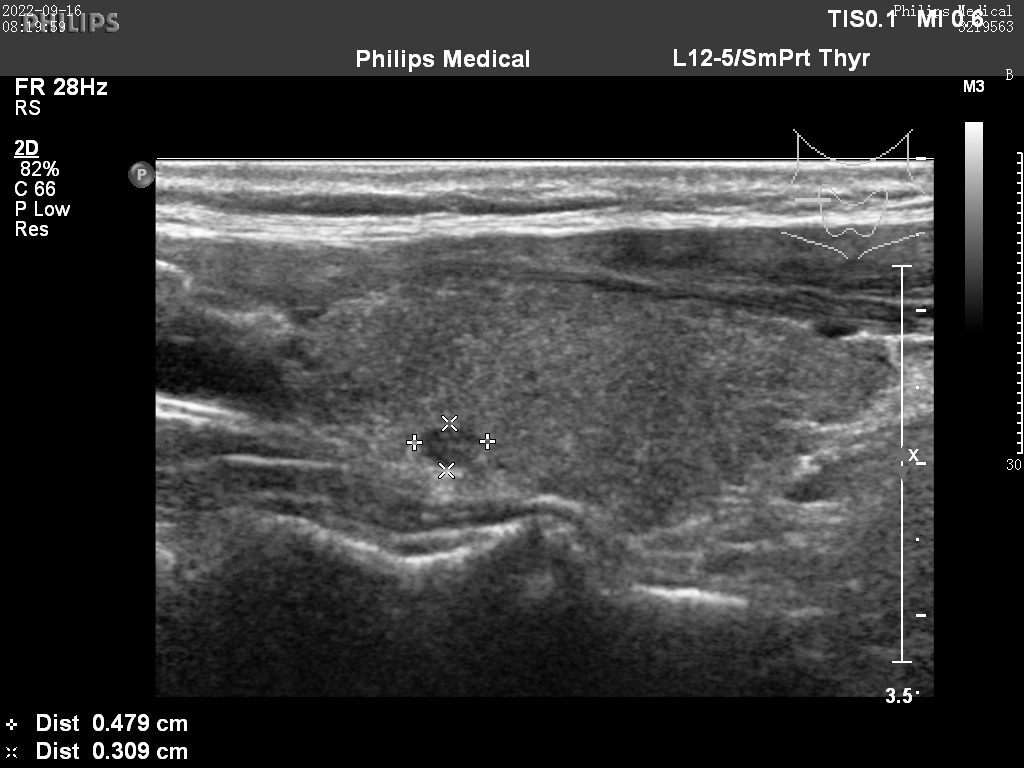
Neck ultrasound for thyroid disease.
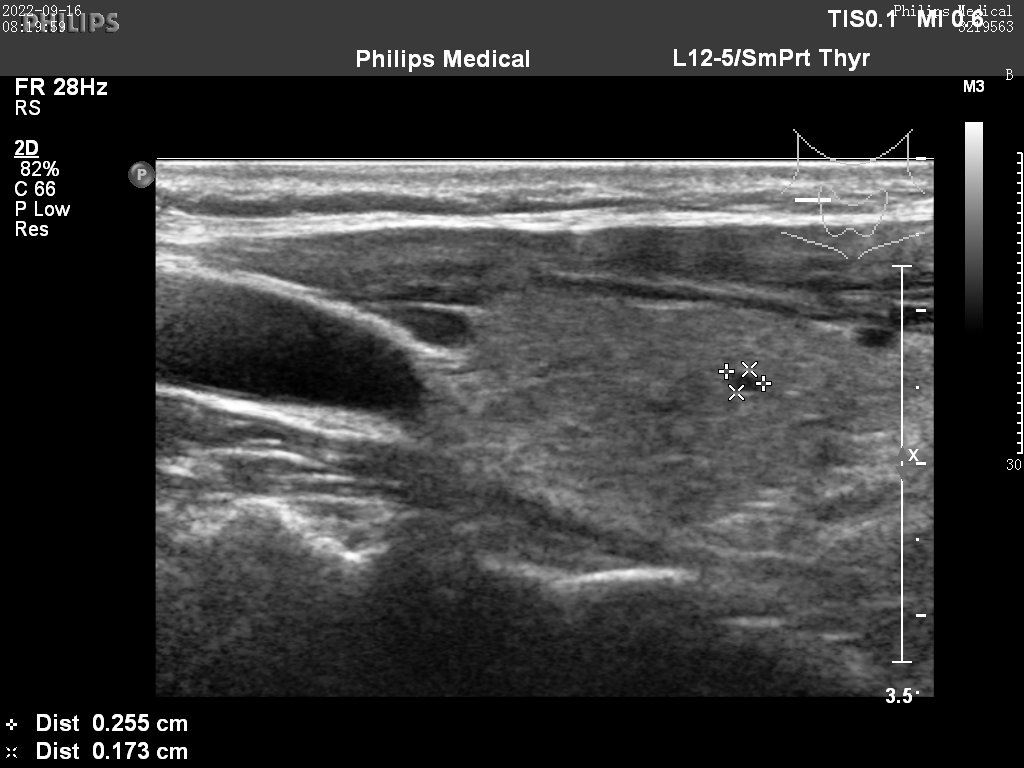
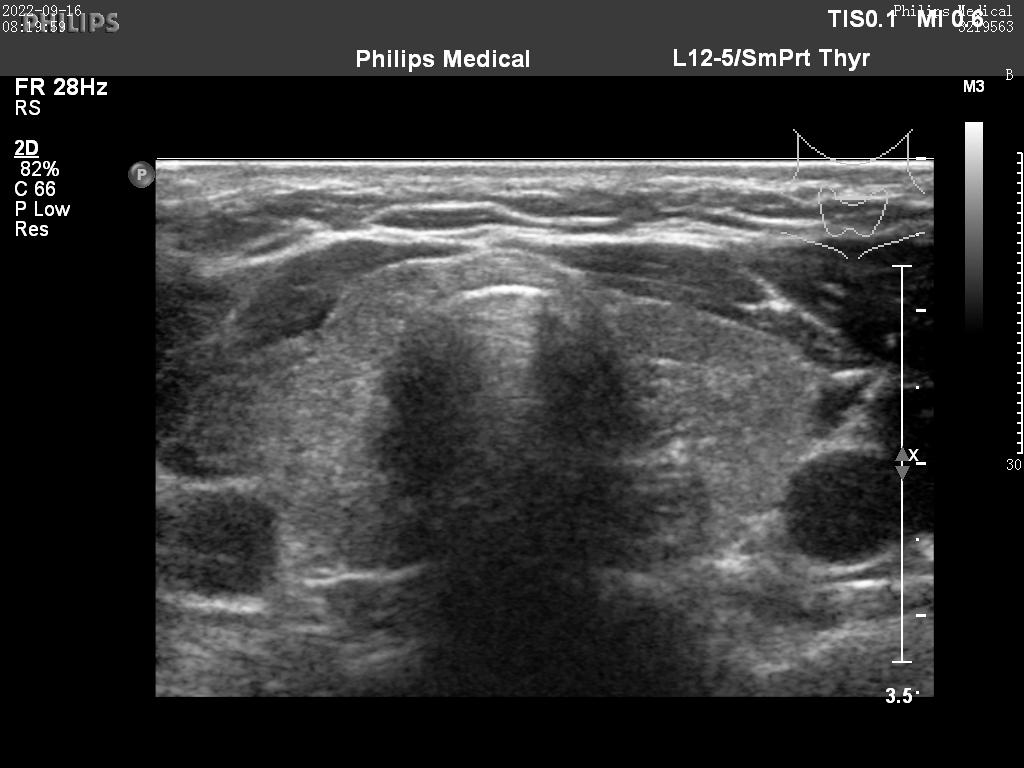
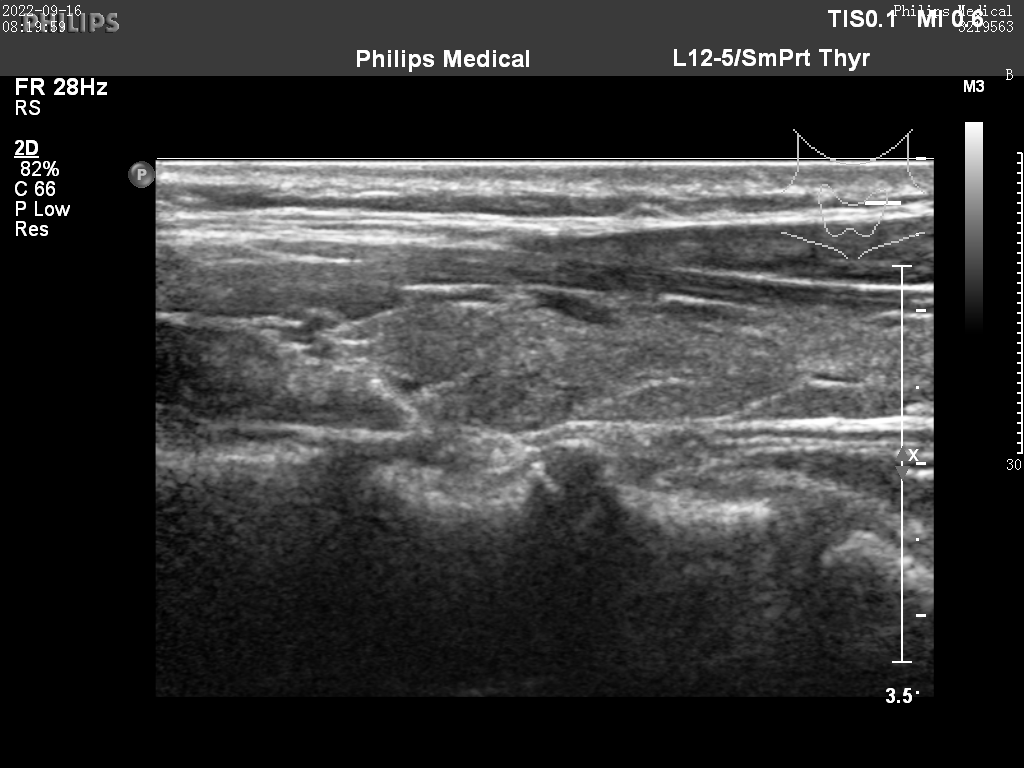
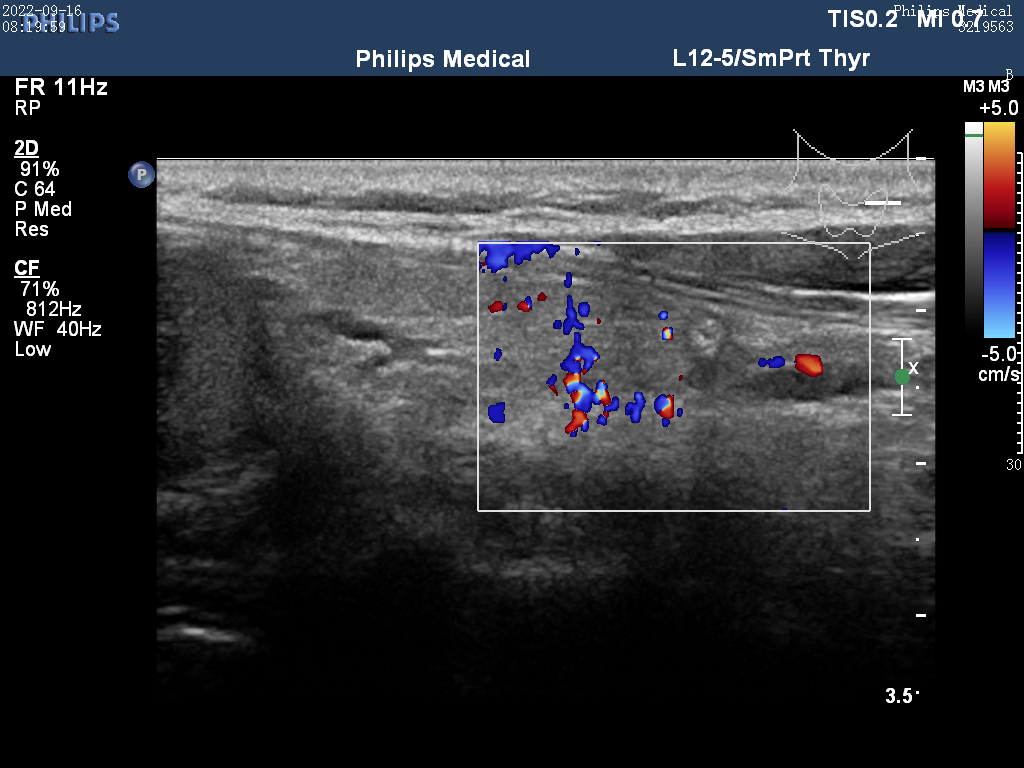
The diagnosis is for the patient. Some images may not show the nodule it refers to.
{"images": [{"image": 1, "mode": "B-mode", "plane": null, "calipers": true}, {"image": 2, "mode": "B-mode", "plane": null, "calipers": true}, {"image": 3, "mode": "B-mode", "plane": "transverse", "calipers": false}, {"image": 4, "mode": "B-mode", "plane": "longitudinal", "calipers": false}, {"image": 5, "mode": "colour Doppler", "plane": null, "calipers": false}], "surgical_pathology": "malignant"}